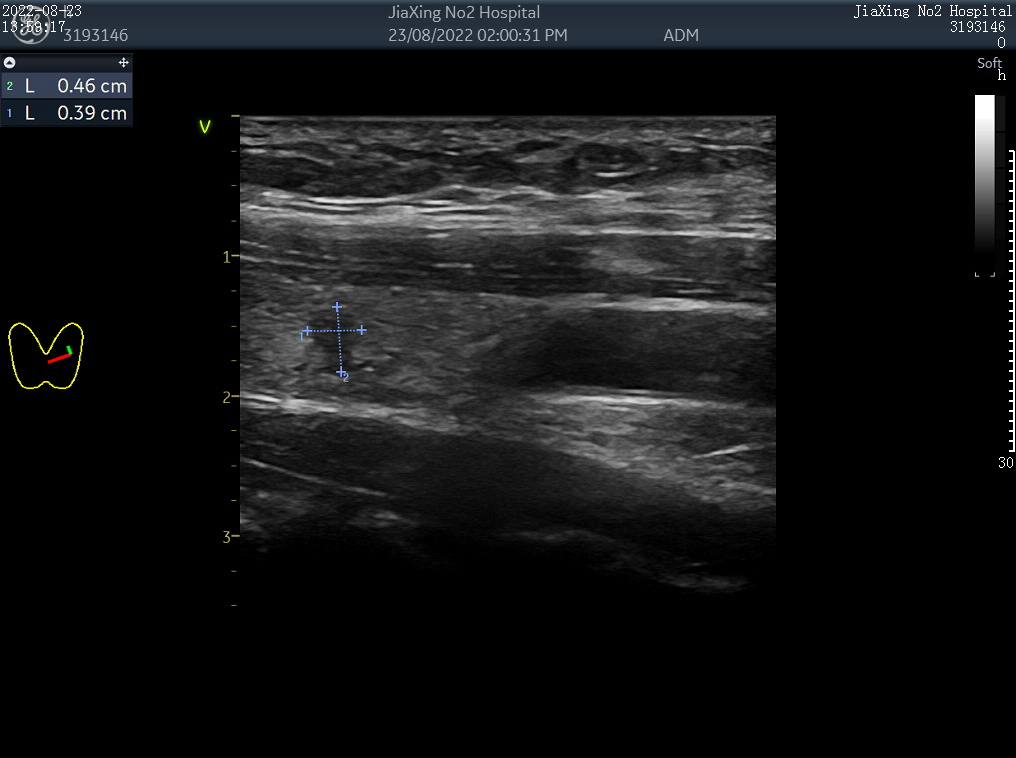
Neck ultrasound for thyroid disease.
Image 1: B-mode, calipers placed.
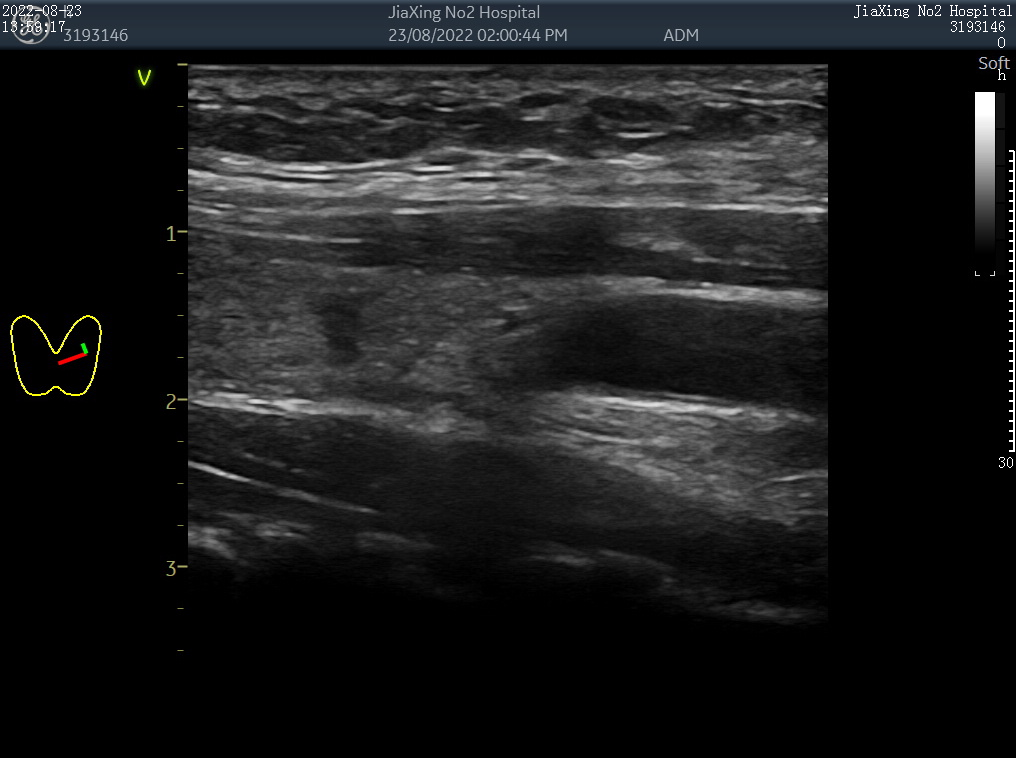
Image 2: B-mode.
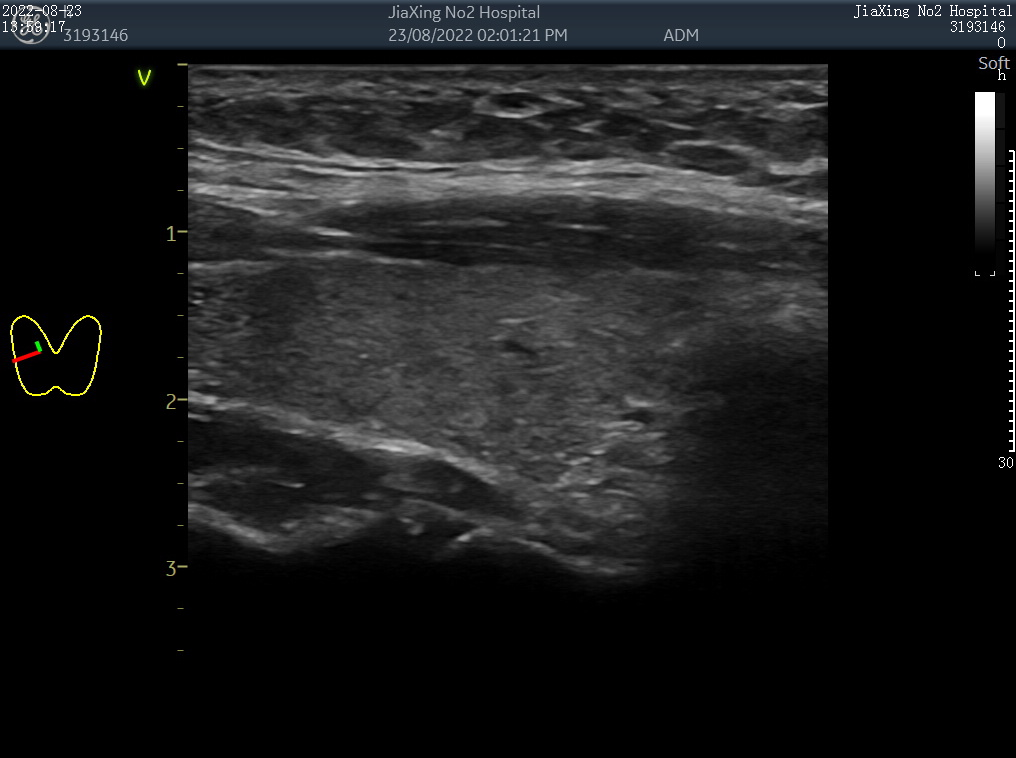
Image 3: B-mode.
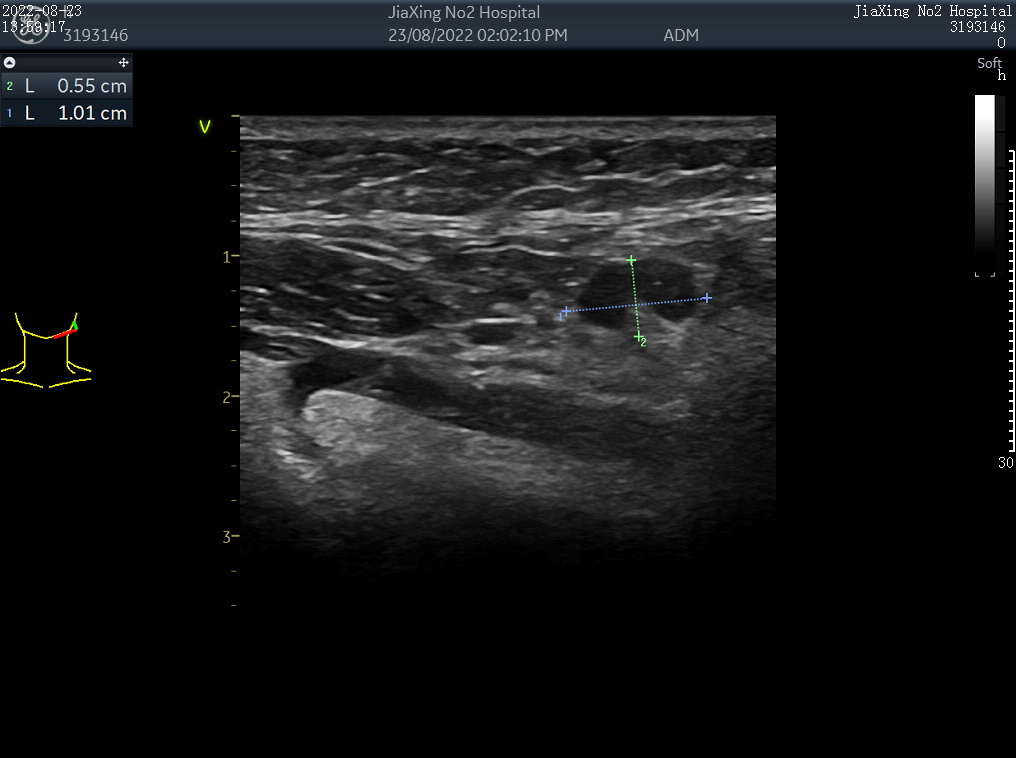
Image 4: B-mode, calipers placed.
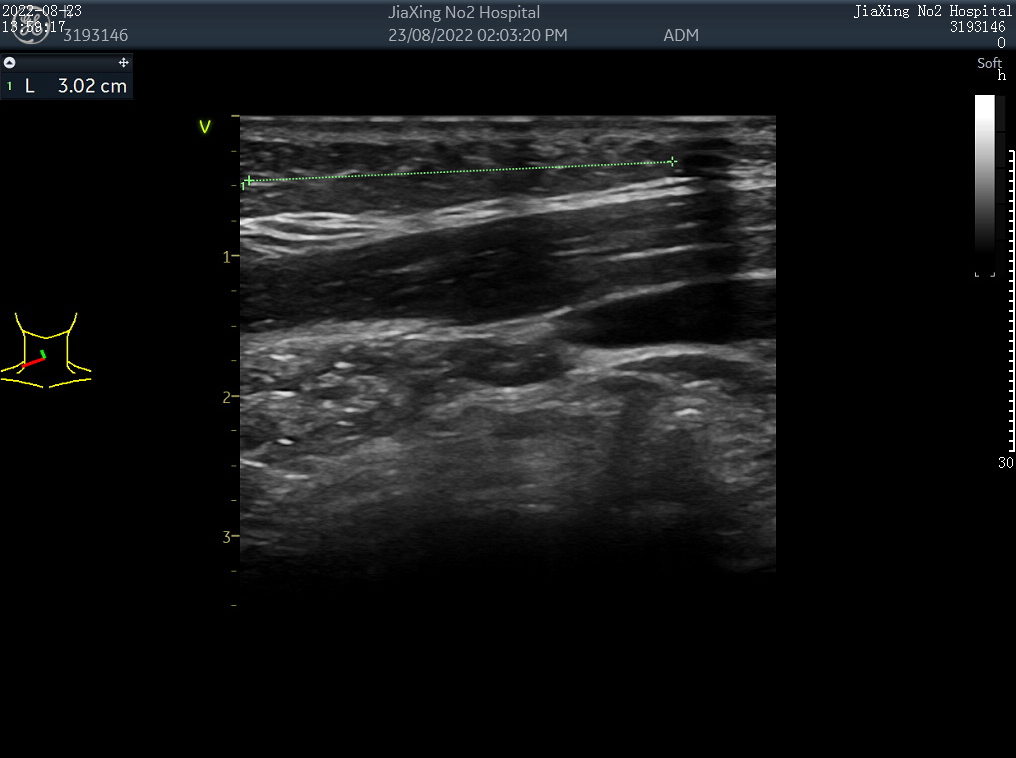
Image 5: B-mode, calipers placed.
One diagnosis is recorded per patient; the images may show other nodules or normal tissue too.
The patient had thyroid surgery, and histology showed a malignant tumour.